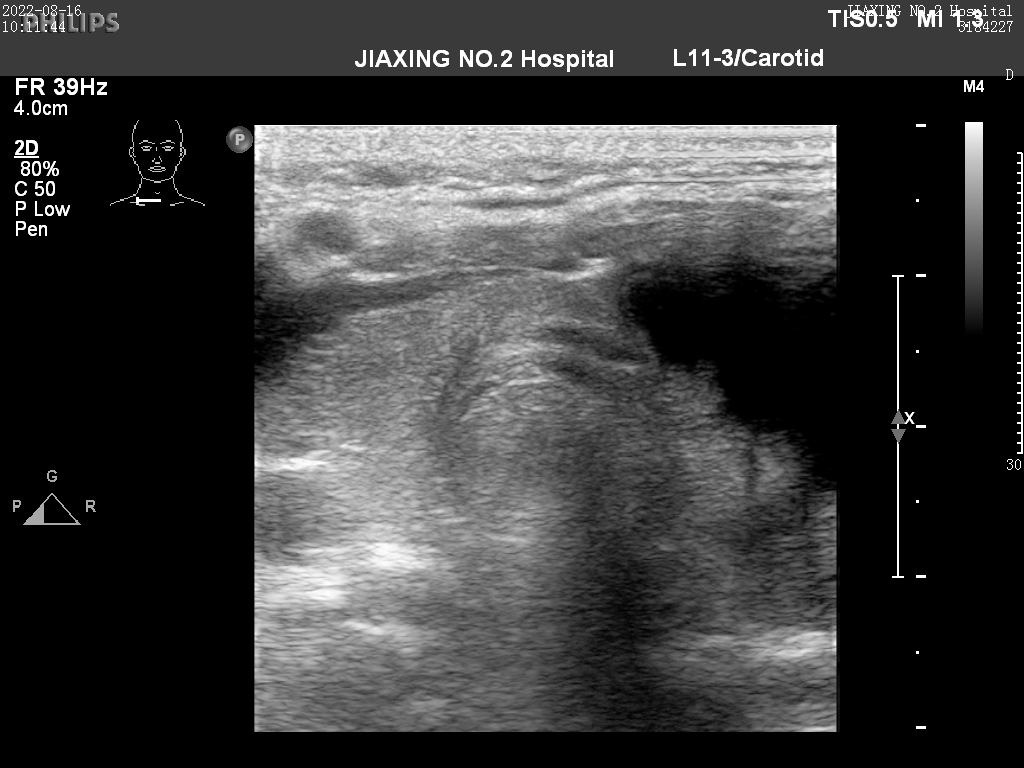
Neck ultrasound for thyroid disease.
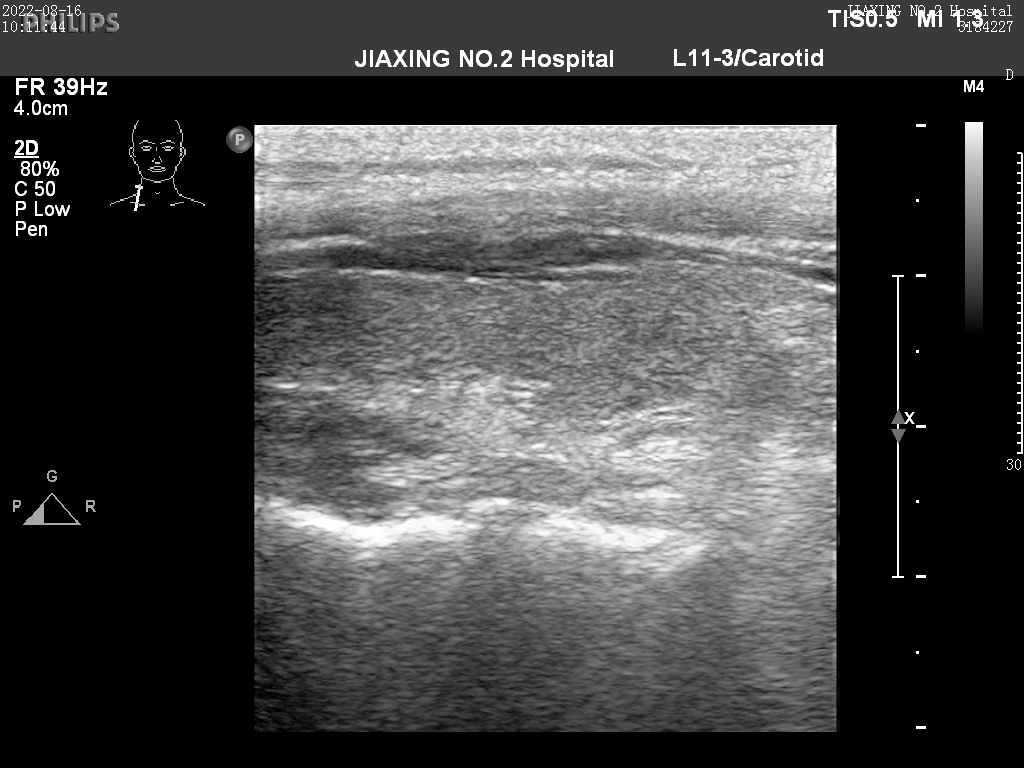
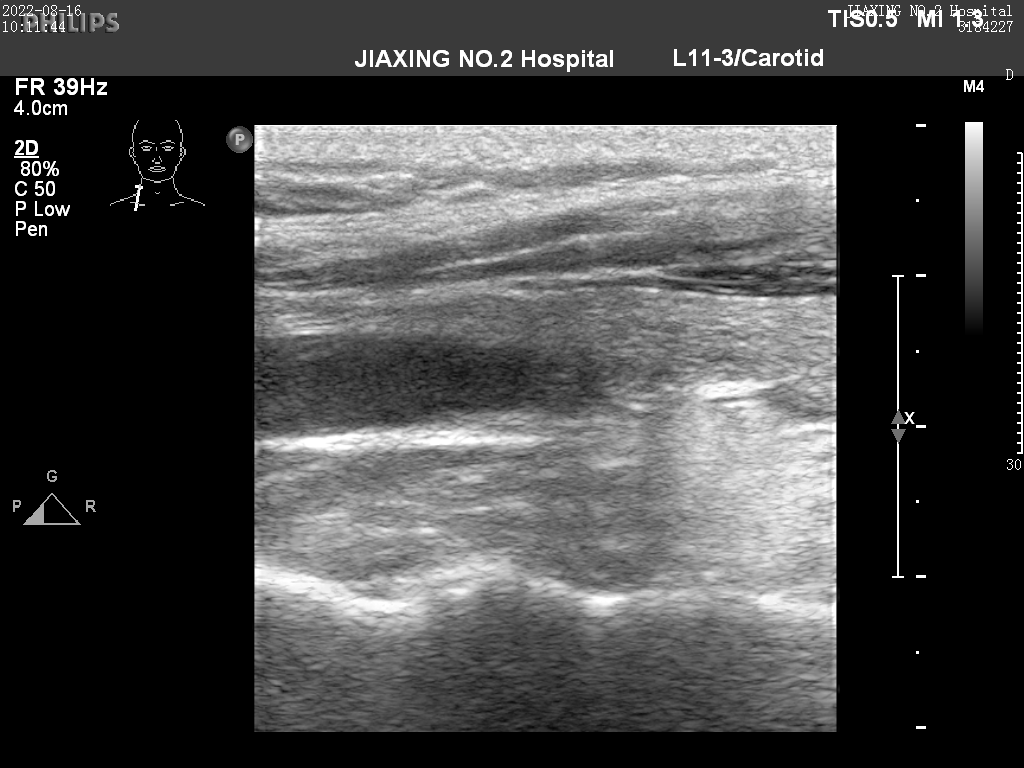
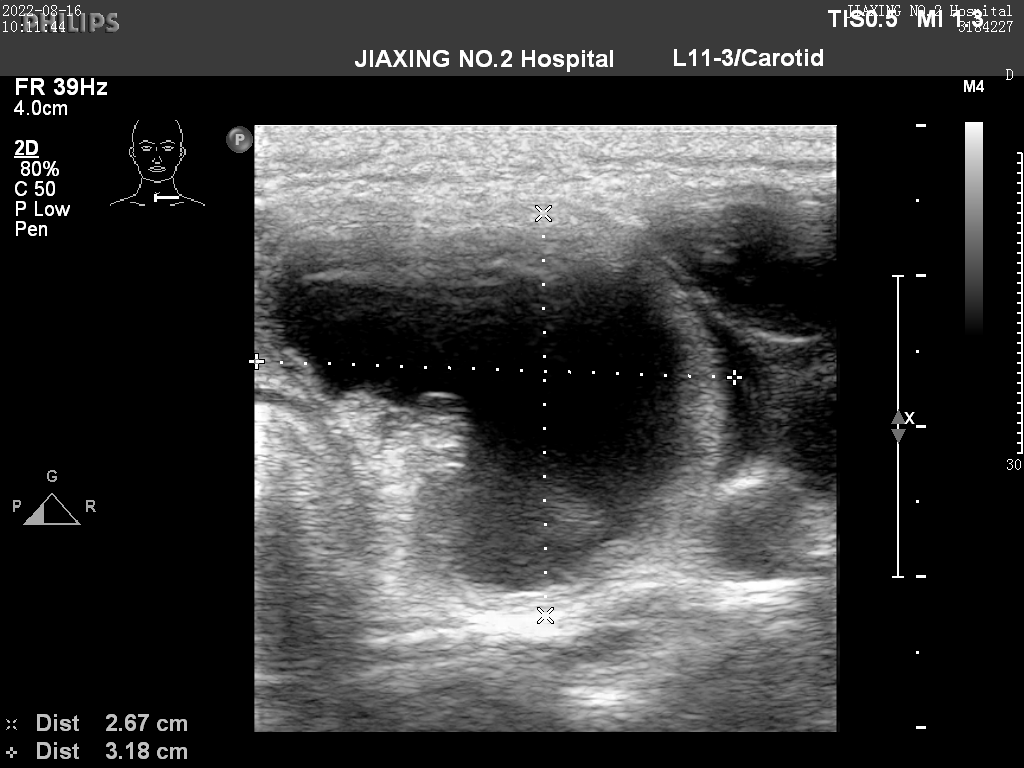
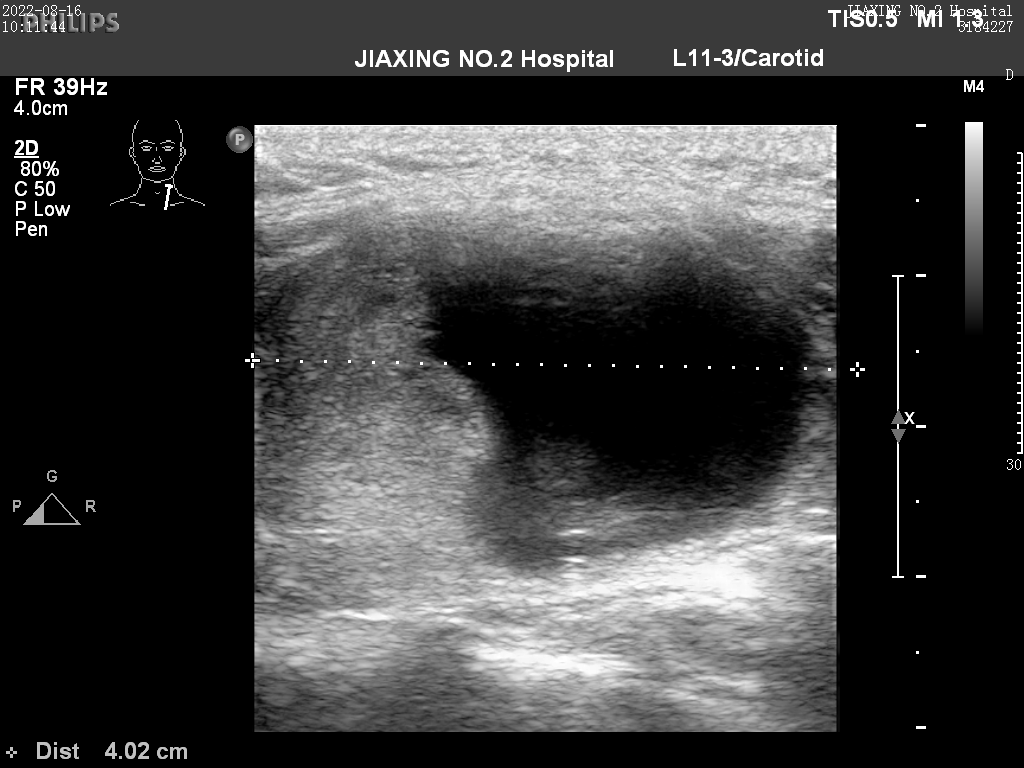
Grey-scale: all images. Calipers are placed on images 4 and 5.
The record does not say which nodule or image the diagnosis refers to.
Histology (surgical specimen): benign.